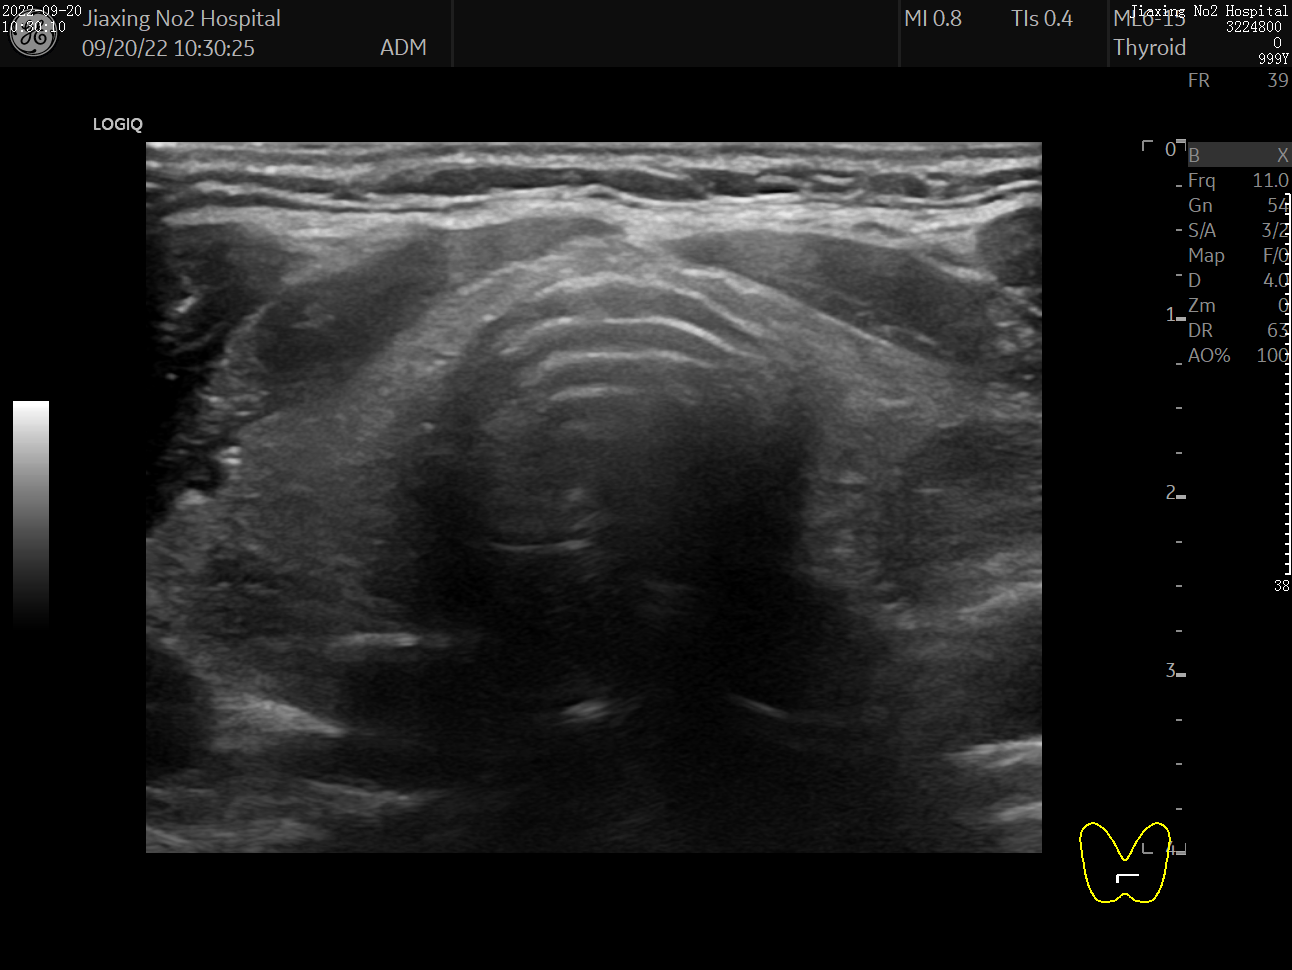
Thyroid and neck sonography.
Image 1: Grey-scale, transverse.
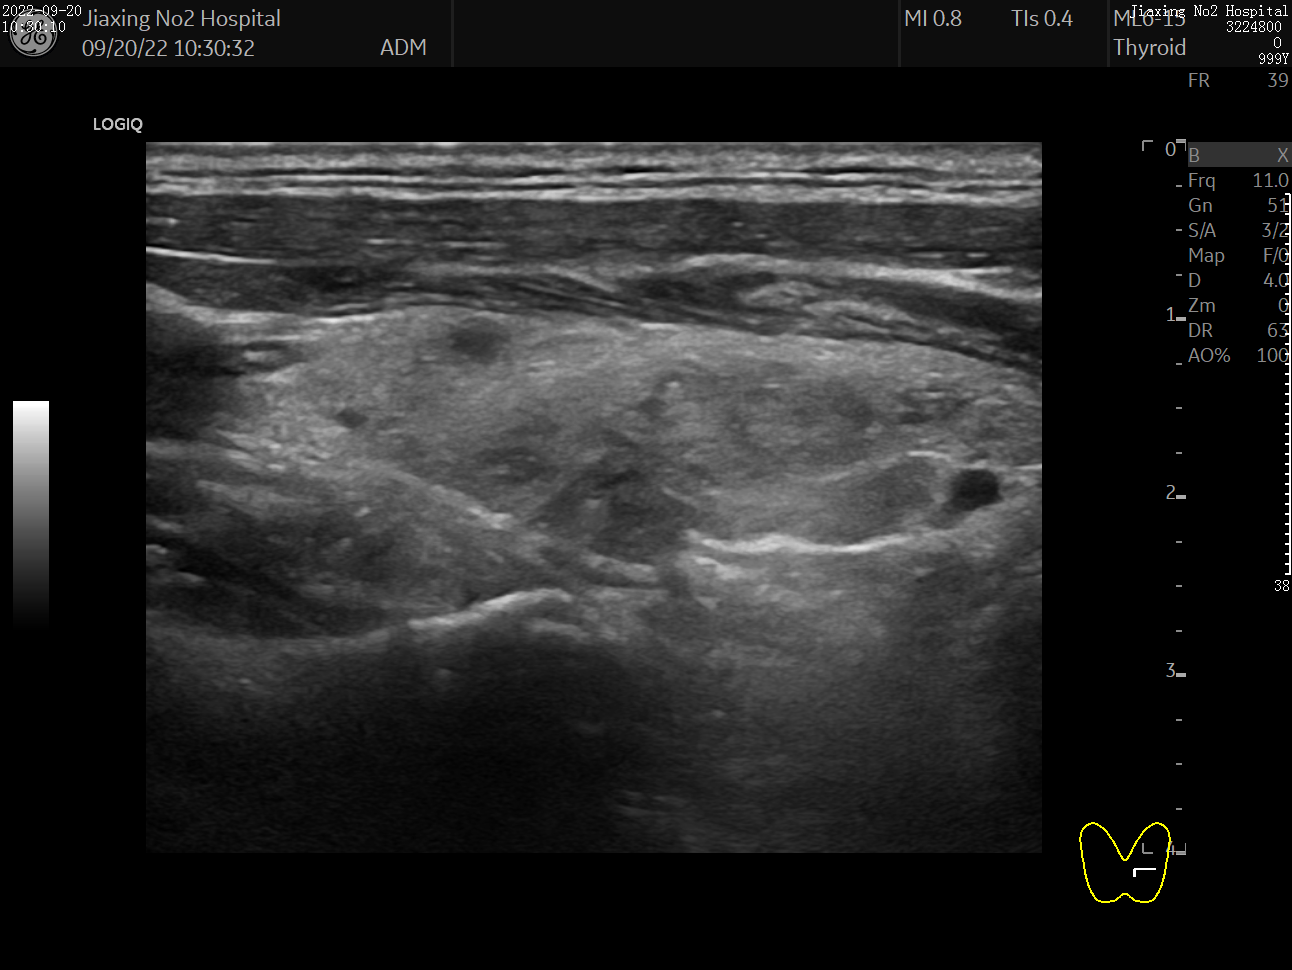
Image 2: Grey-scale, longitudinal.
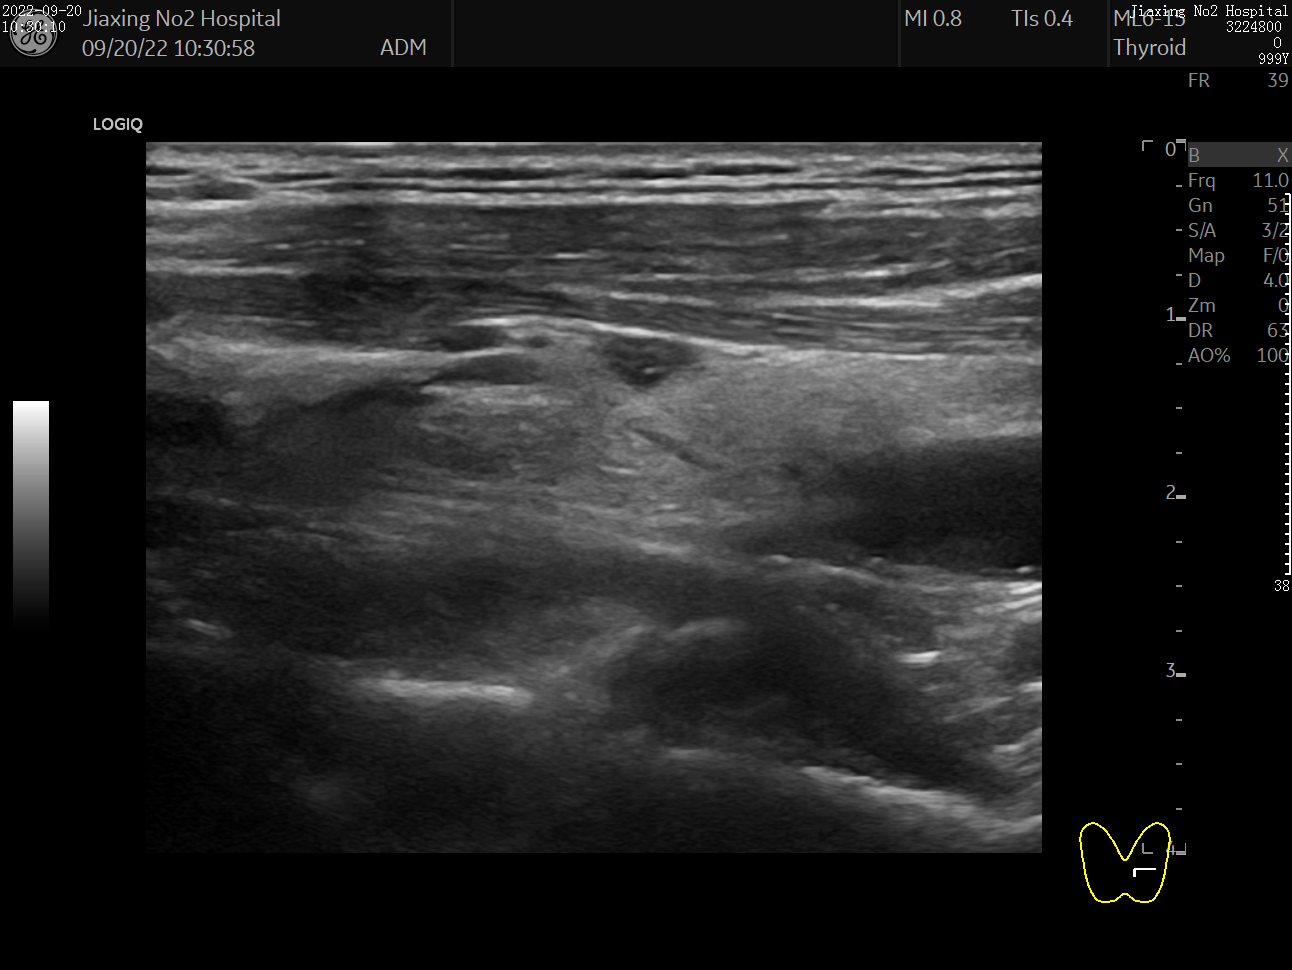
Image 3: Grey-scale.
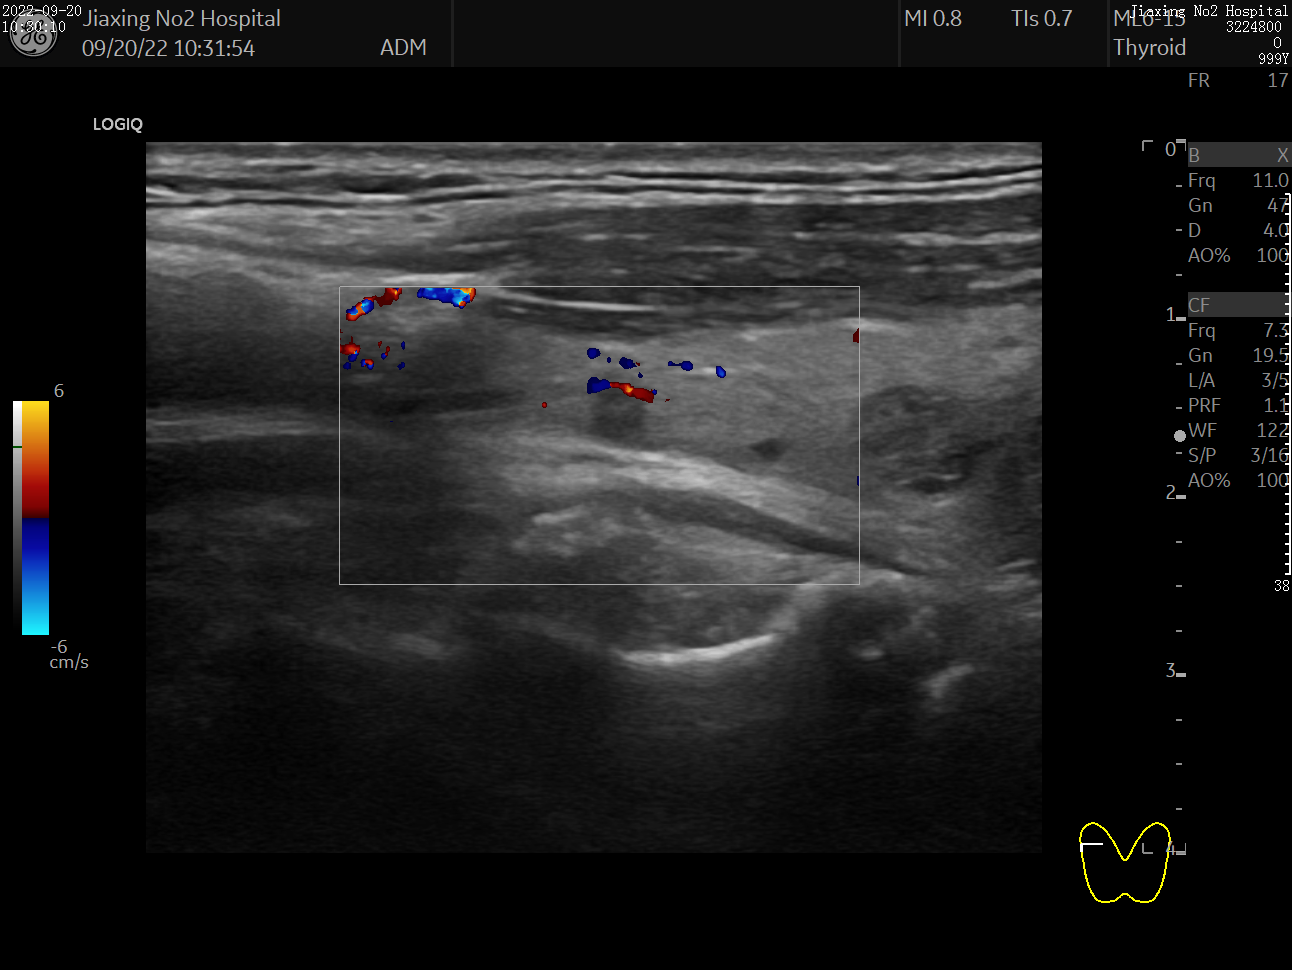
Image 4: Colour flow Doppler.
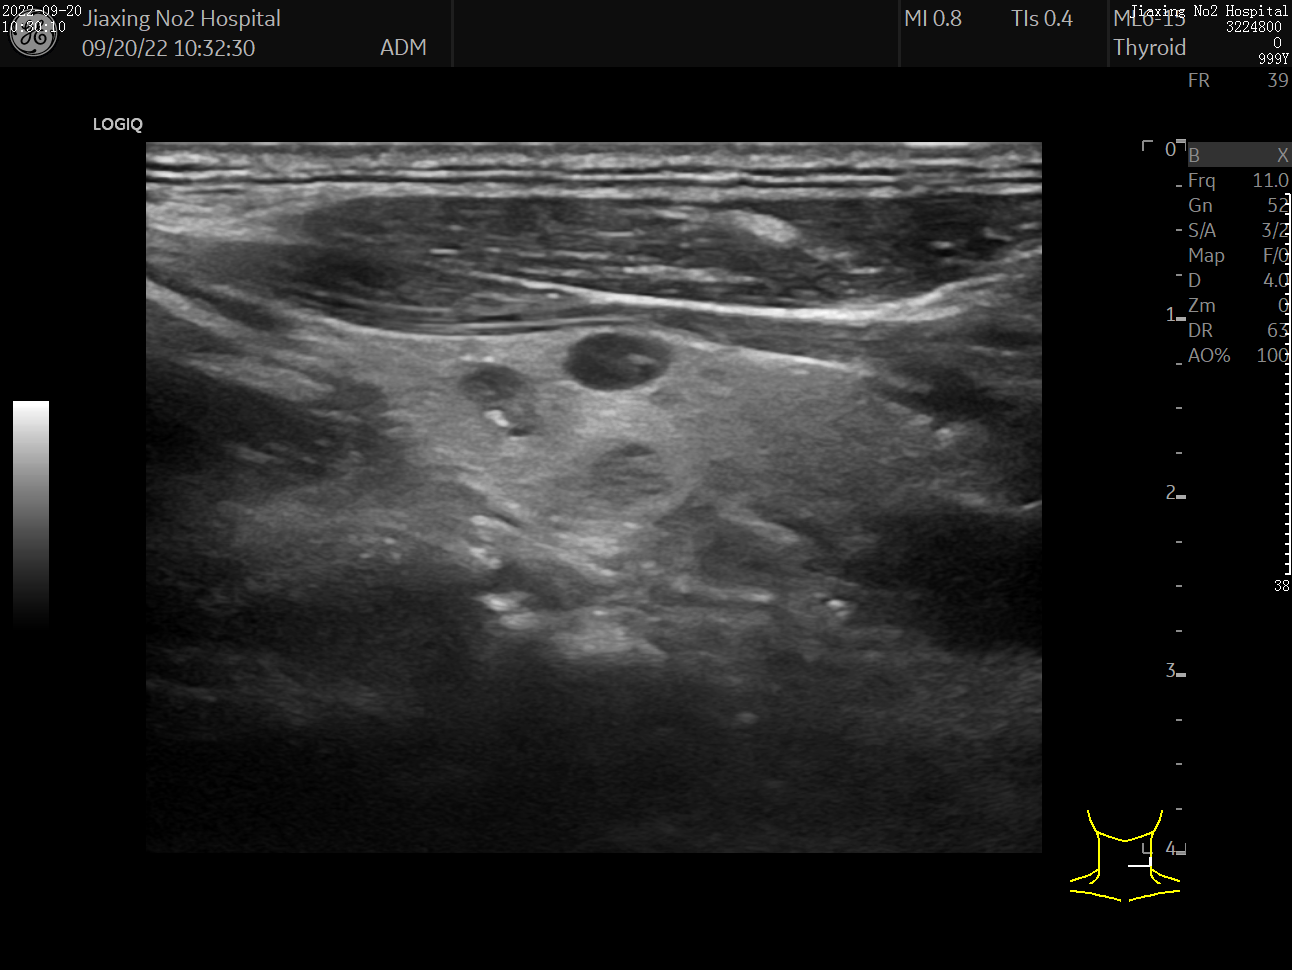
Image 5: Grey-scale.
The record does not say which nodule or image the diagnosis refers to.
Postoperative pathology: malignant.